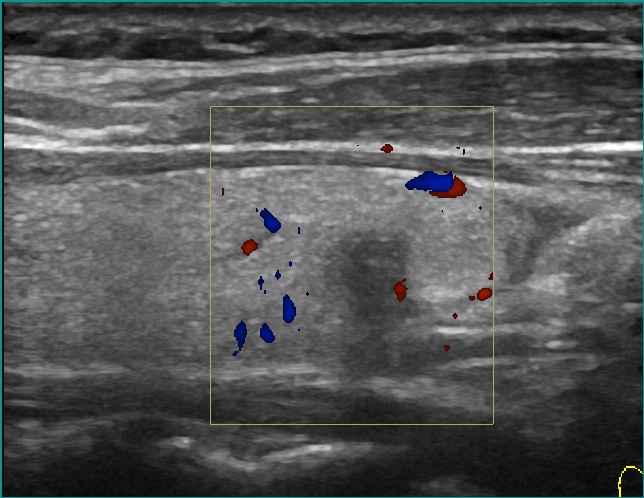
Thyroid ultrasound examination.
Image 1: Colour flow Doppler, longitudinal.
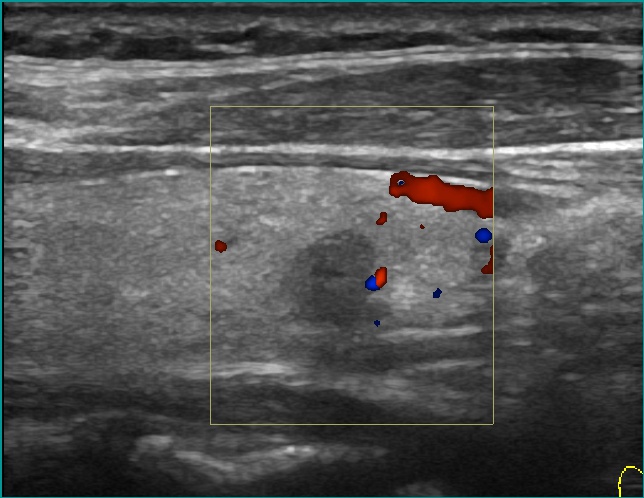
Image 2: Colour flow Doppler.
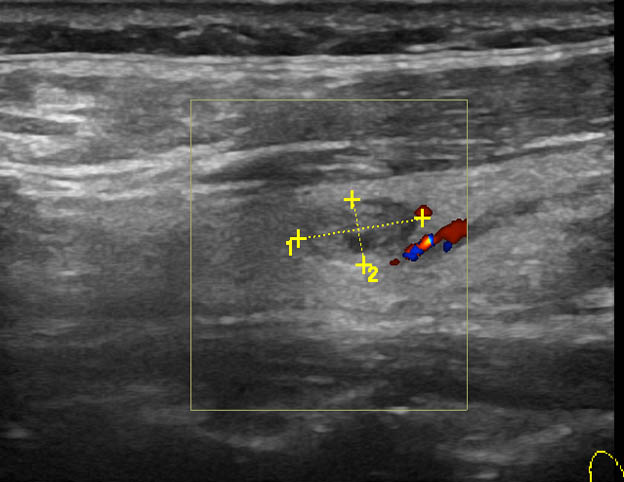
Image 3: Colour flow Doppler, longitudinal, calipers placed.
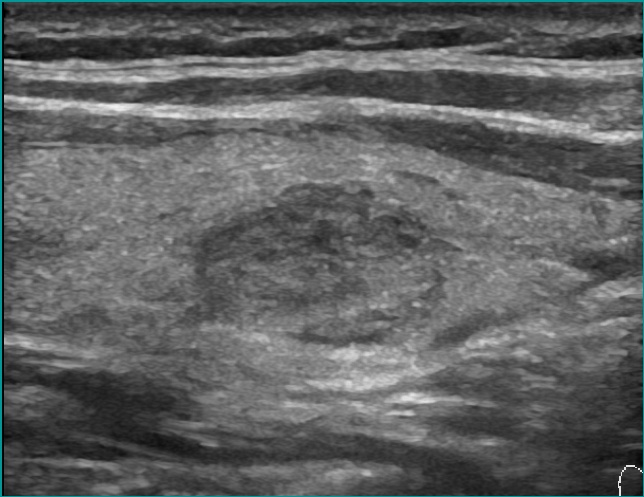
Image 4: B-mode.
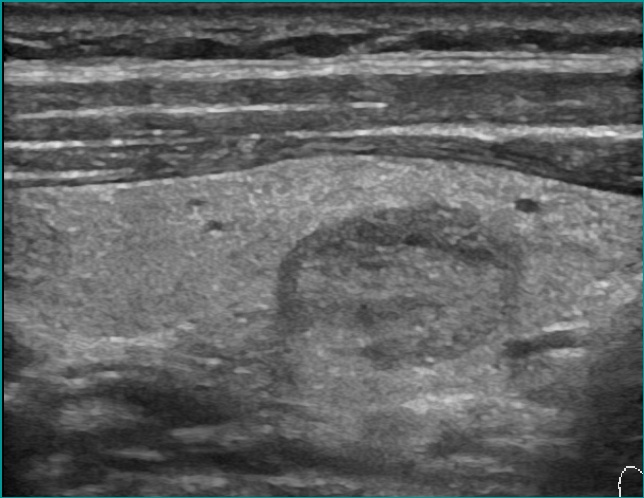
Image 5: B-mode.
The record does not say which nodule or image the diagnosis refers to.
The thyroid tissue removed at surgery was benign on histology.